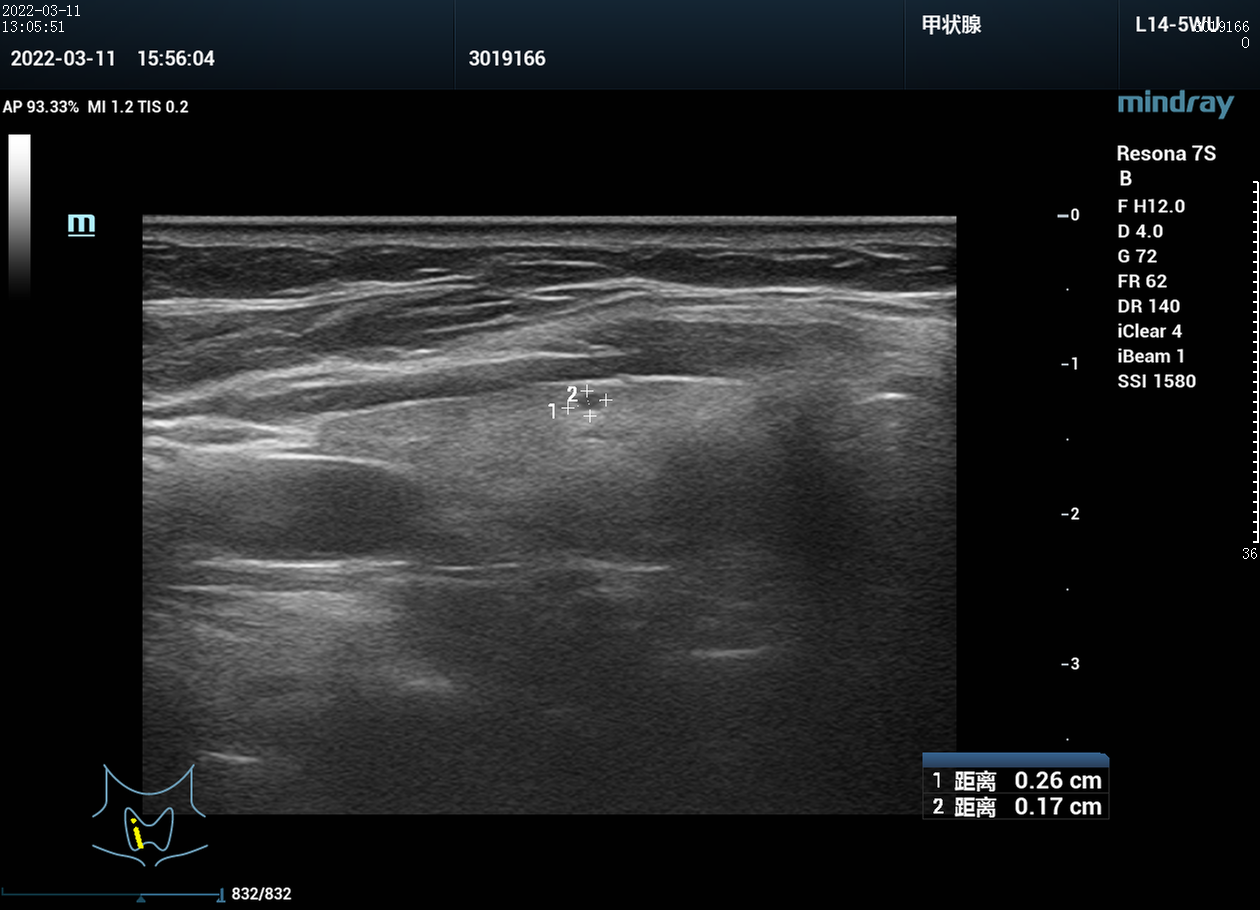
Thyroid and neck sonography.
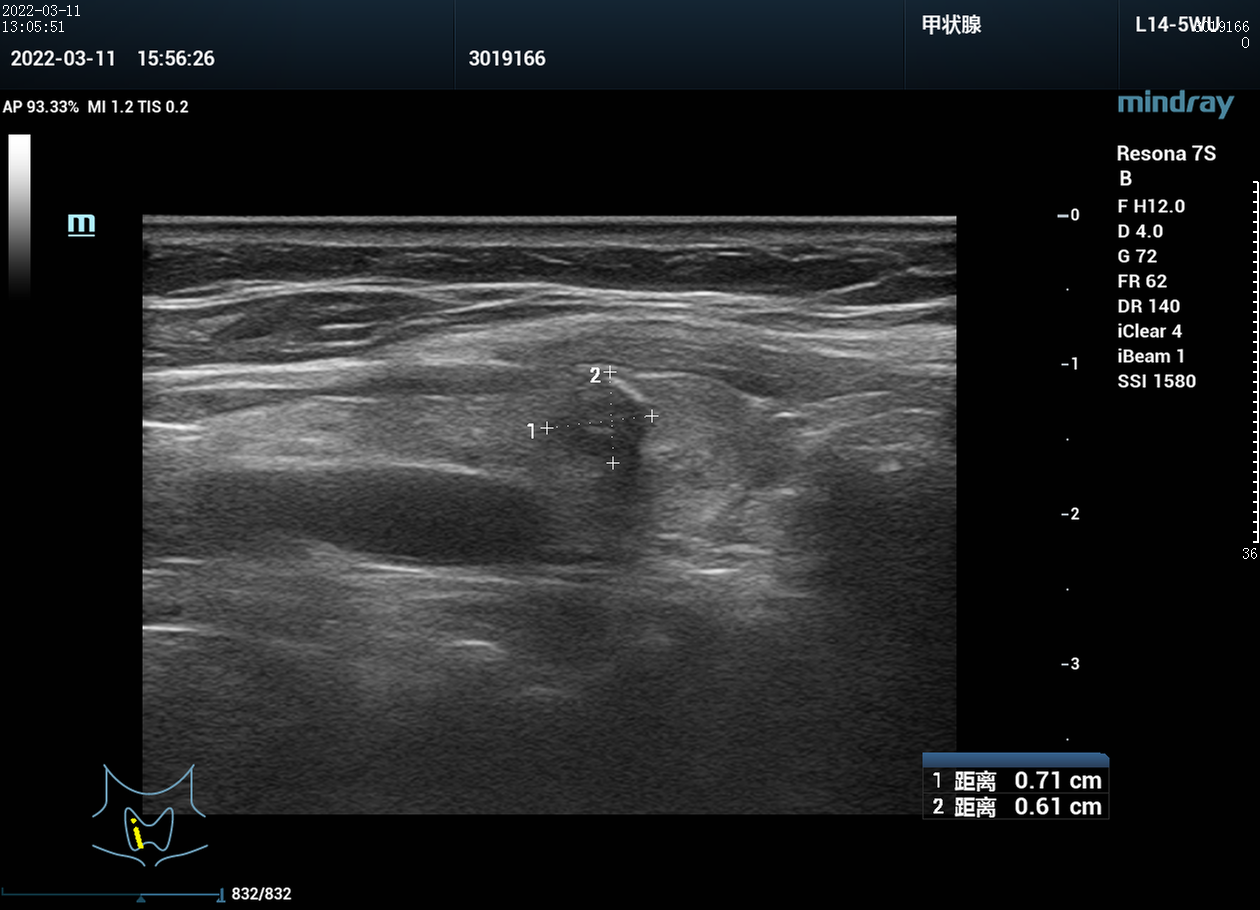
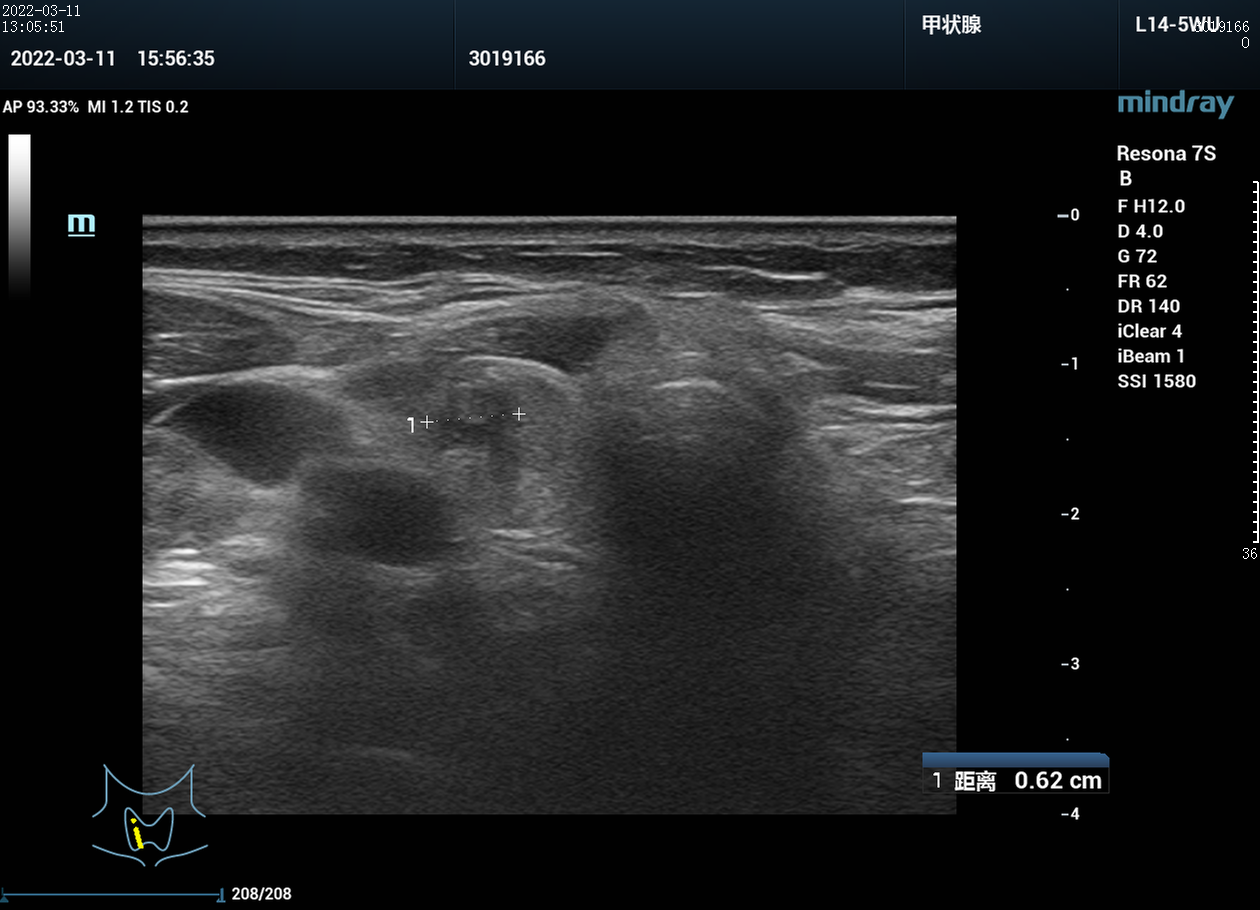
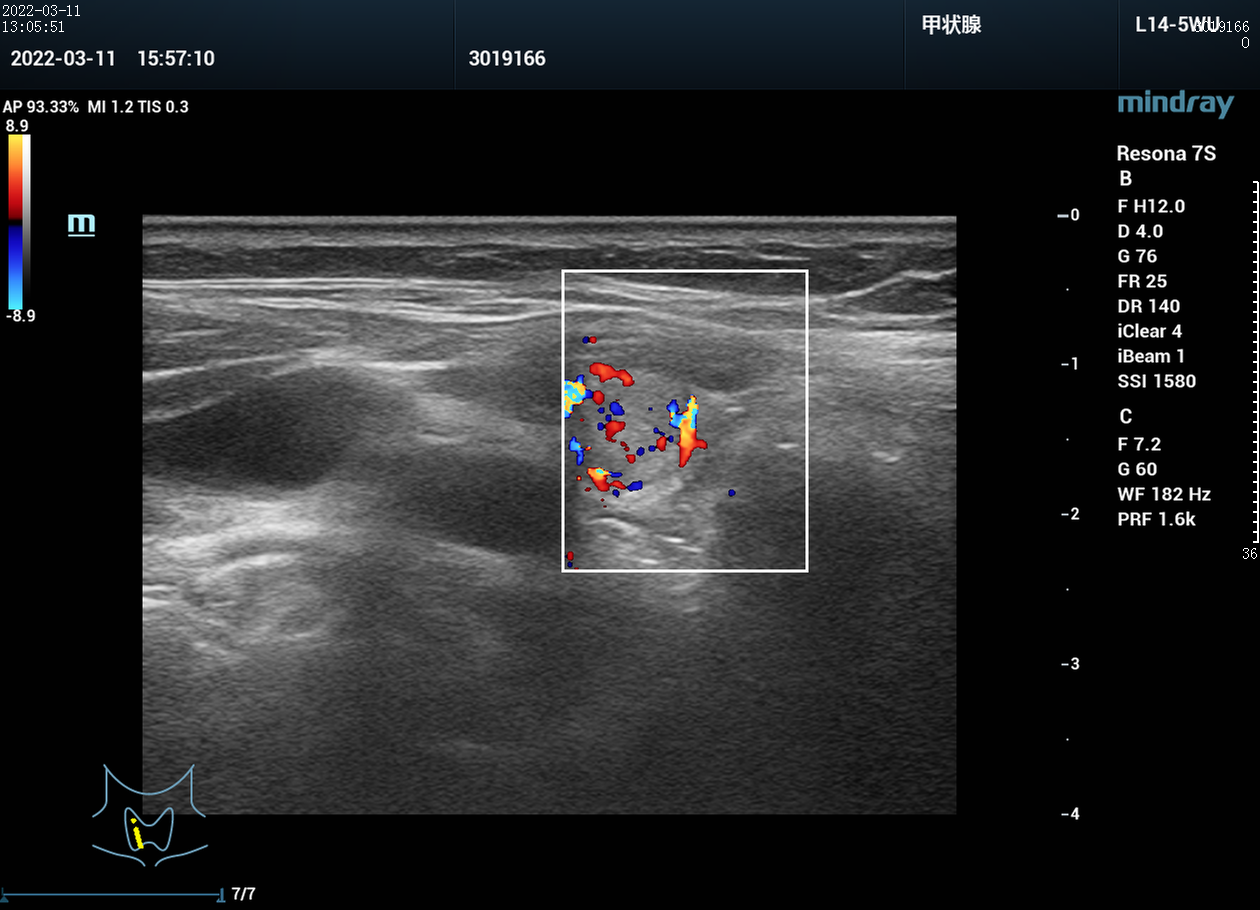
B-mode: images 1, 2 and 3. Colour flow Doppler: image 4. Longitudinal: images 1 and 2. Calipers on images 1, 2 and 3.
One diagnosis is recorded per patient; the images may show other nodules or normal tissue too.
Postoperative pathology: benign.